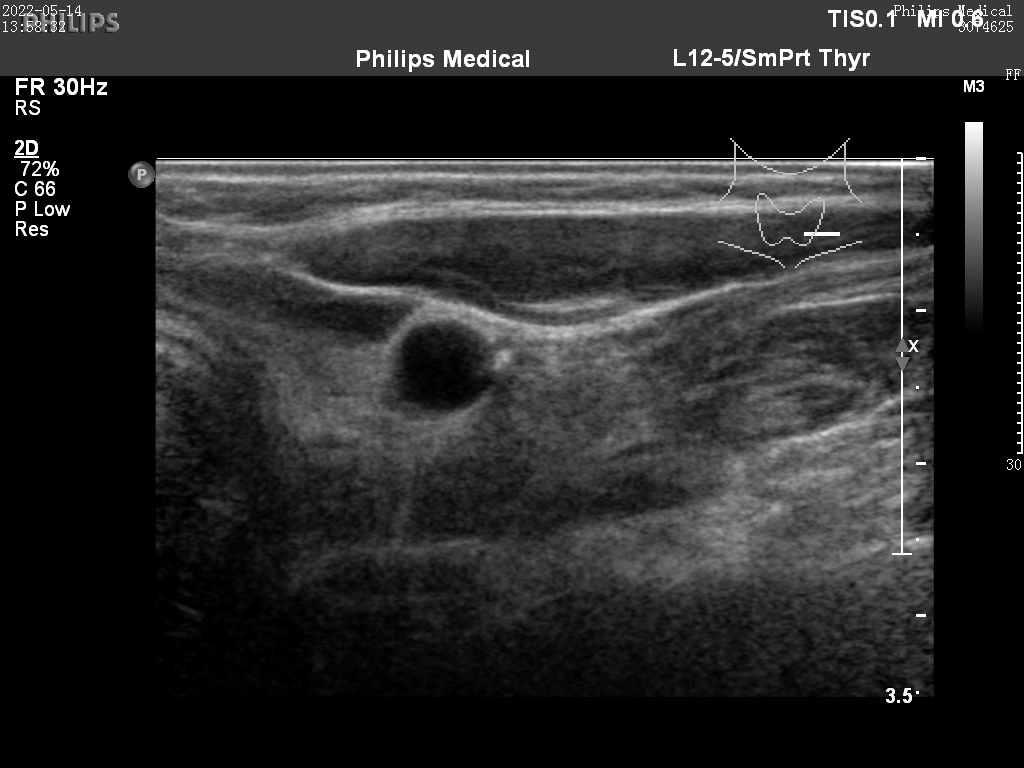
Thyroid ultrasound examination, with neck views.
Image 1: B-mode.
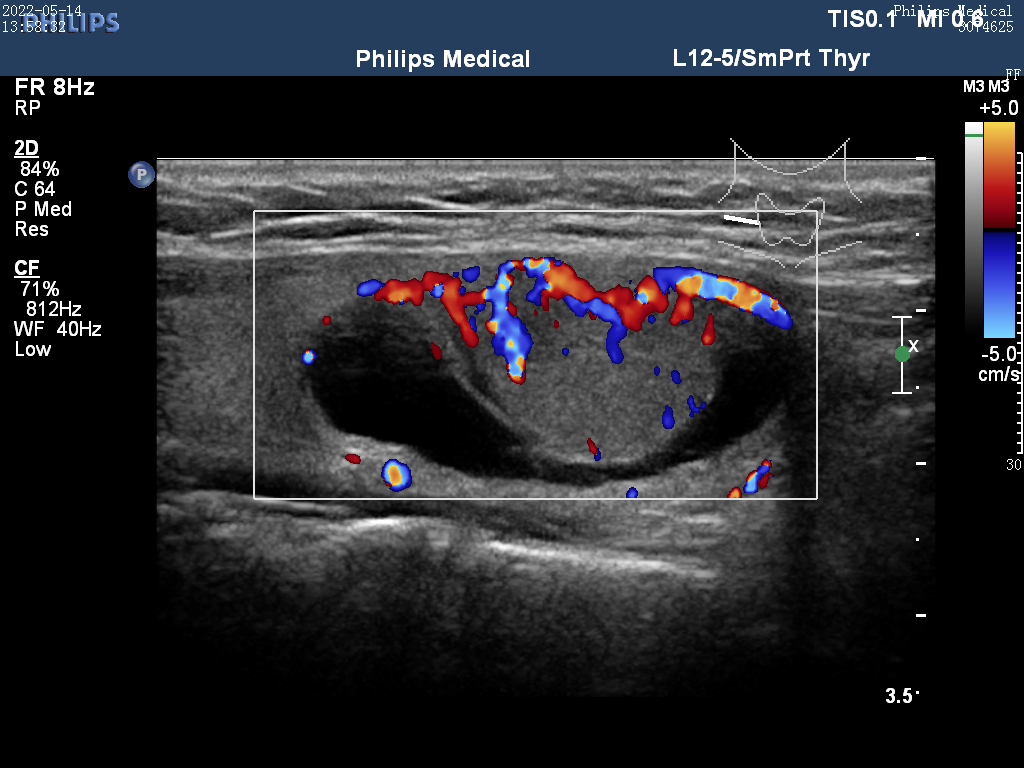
Image 2: Colour flow Doppler.
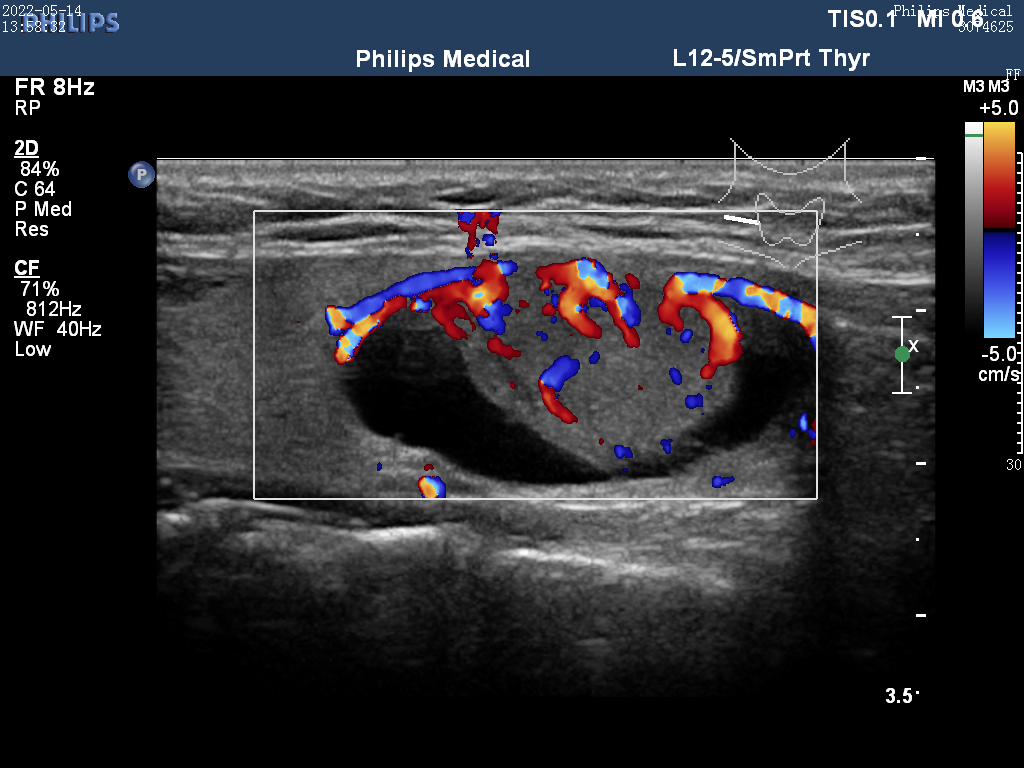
Image 3: Colour flow Doppler.
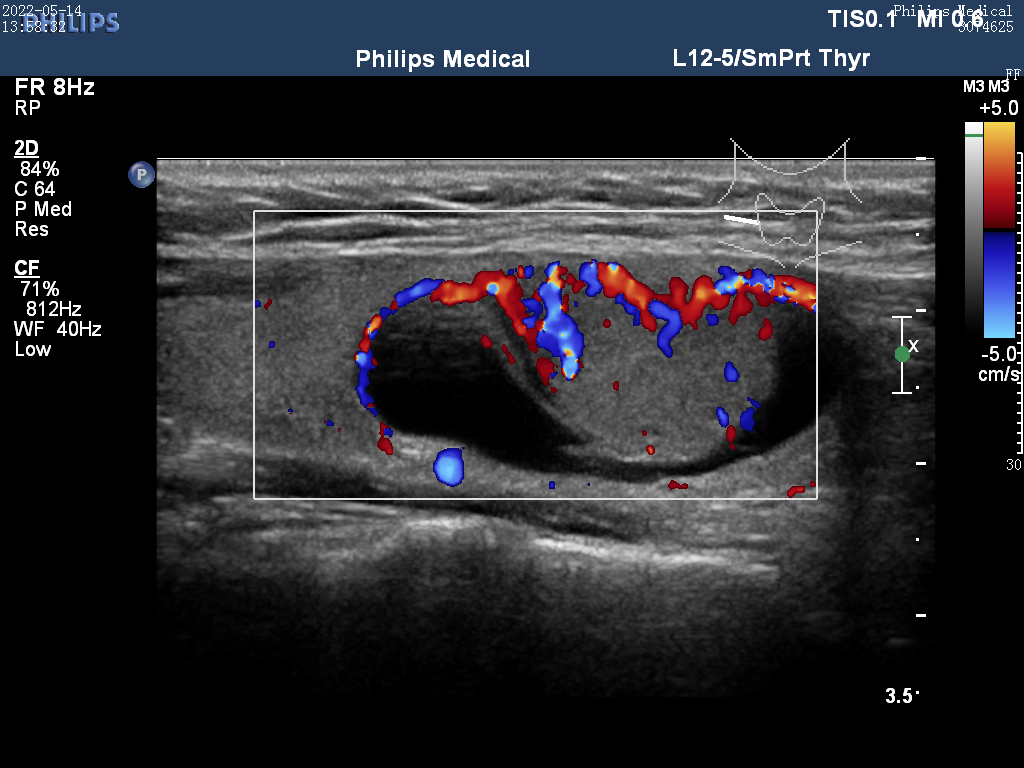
Image 4: Colour flow Doppler.
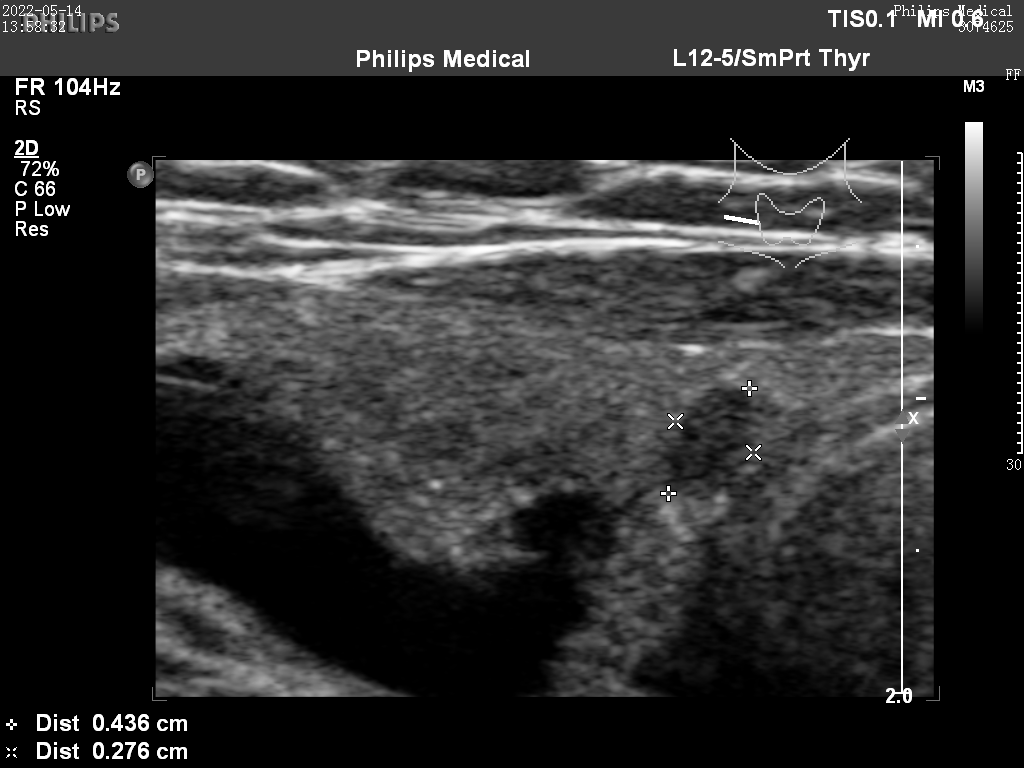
Image 5: B-mode, with calipers.
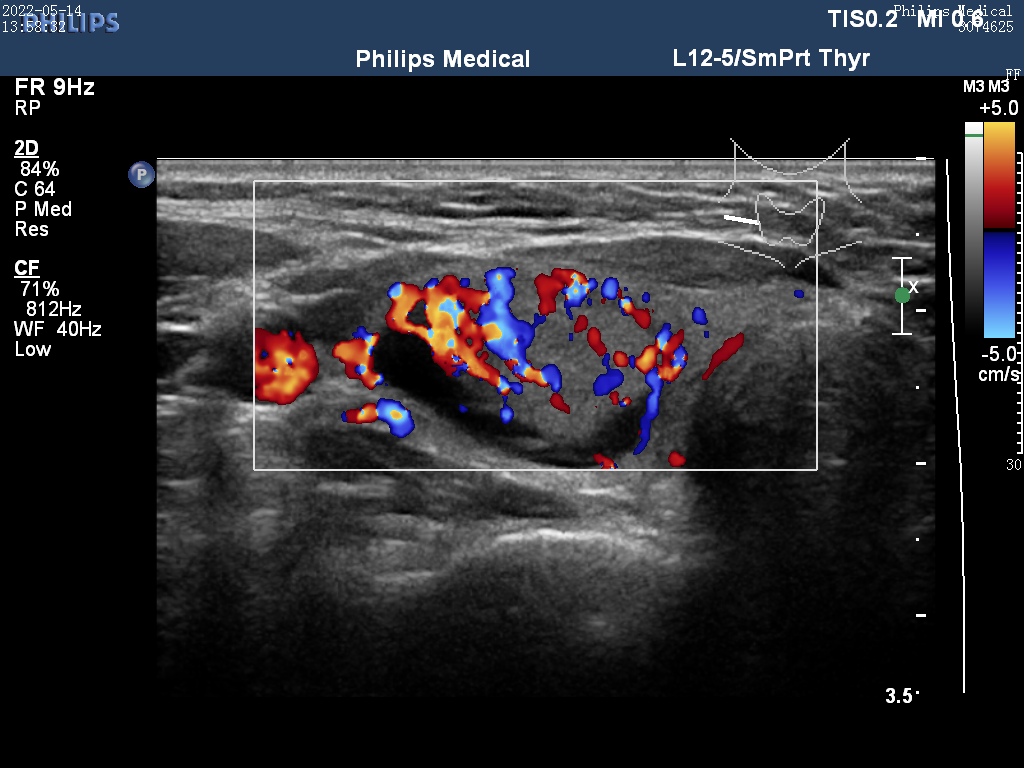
Image 6: Colour flow Doppler.
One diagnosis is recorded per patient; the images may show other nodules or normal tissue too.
Histology (surgical specimen): benign.